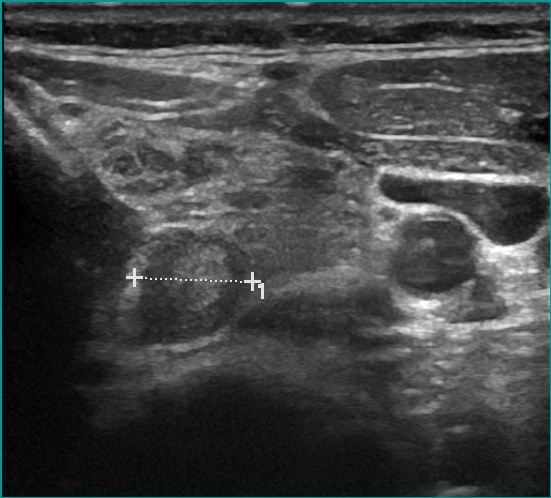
Thyroid ultrasound examination.
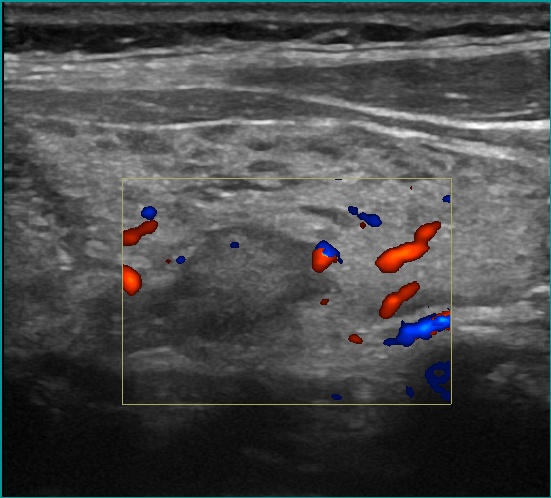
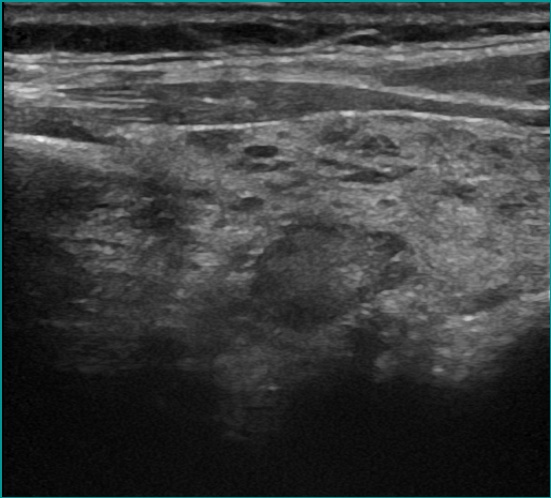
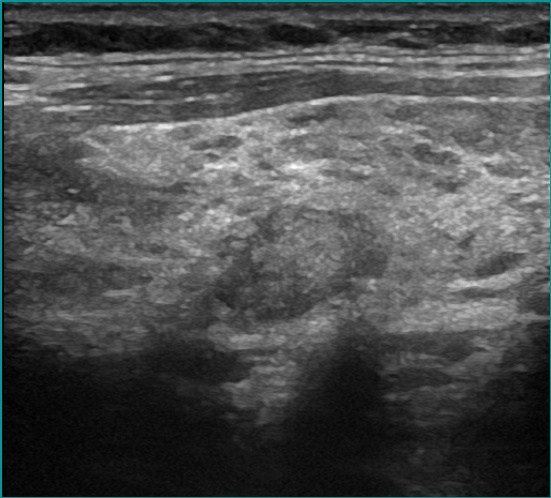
Grey-scale: images 1, 3 and 4. Colour Doppler: image 2. Transverse: image 1. Calipers are placed on image 1.
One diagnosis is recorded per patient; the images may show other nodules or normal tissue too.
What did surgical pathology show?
The thyroid tissue removed at surgery was malignant on histology.